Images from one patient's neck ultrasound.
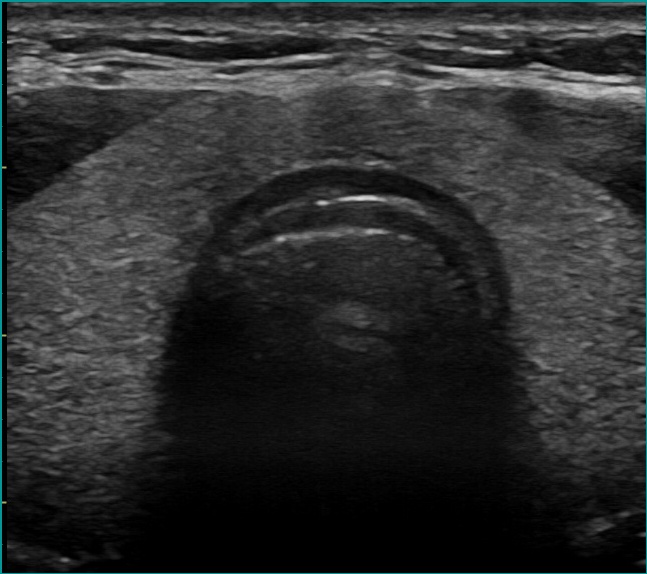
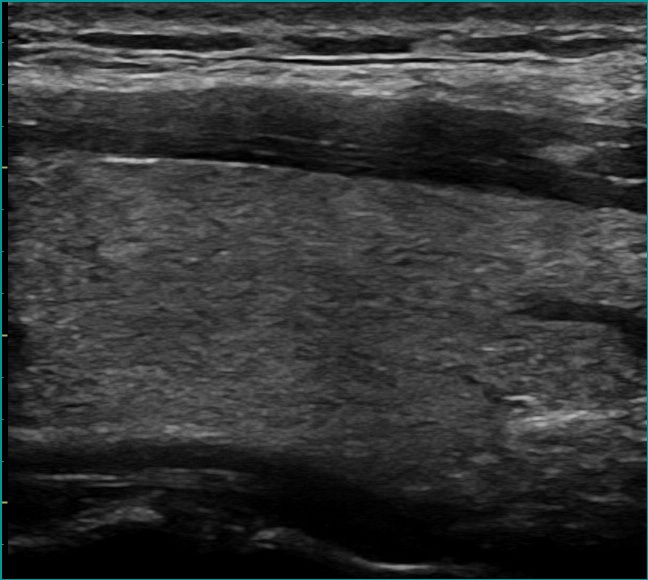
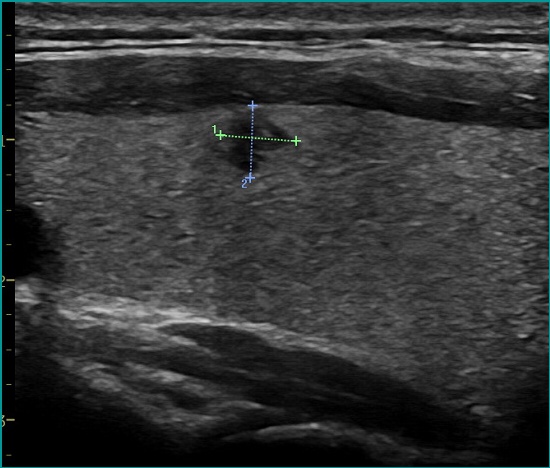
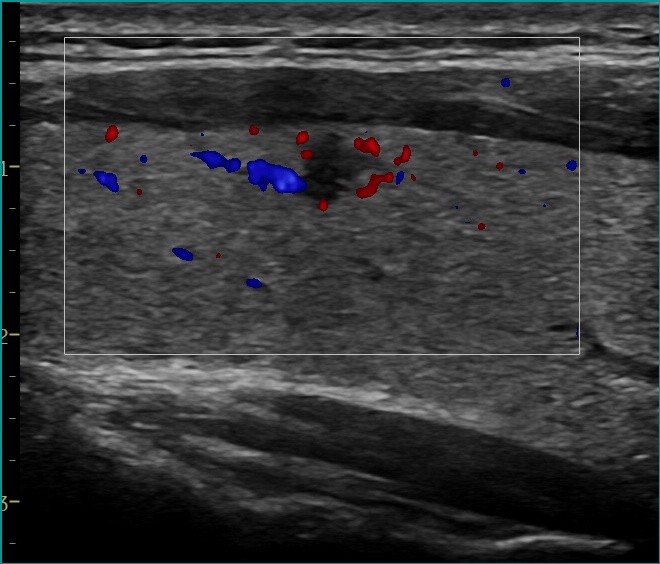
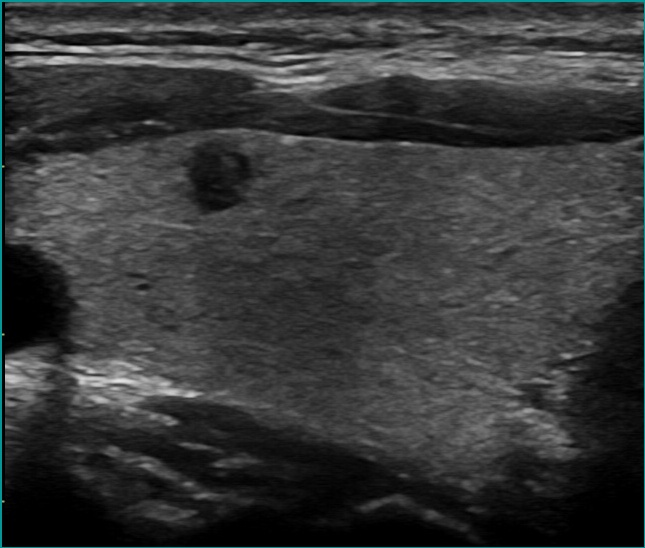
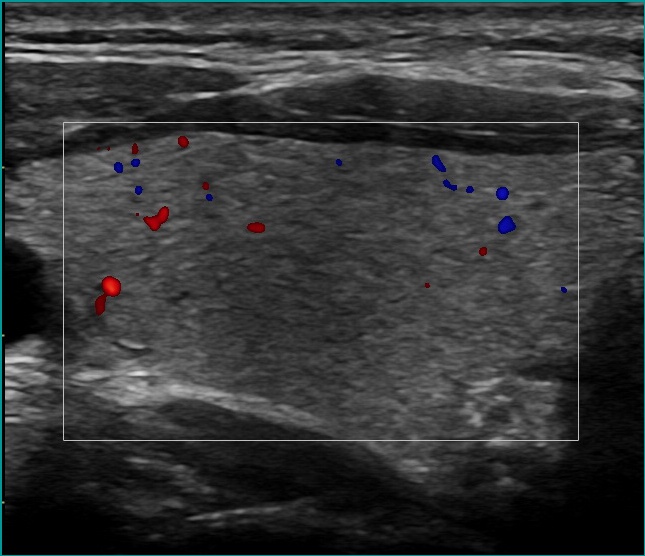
Grey-scale: images 1, 2, 3 and 5. Colour Doppler: images 4 and 6. Transverse: image 1. Longitudinal: images 2 and 3. Calipers on image 3.
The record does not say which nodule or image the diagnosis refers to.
Final histological diagnosis after thyroidectomy: malignant.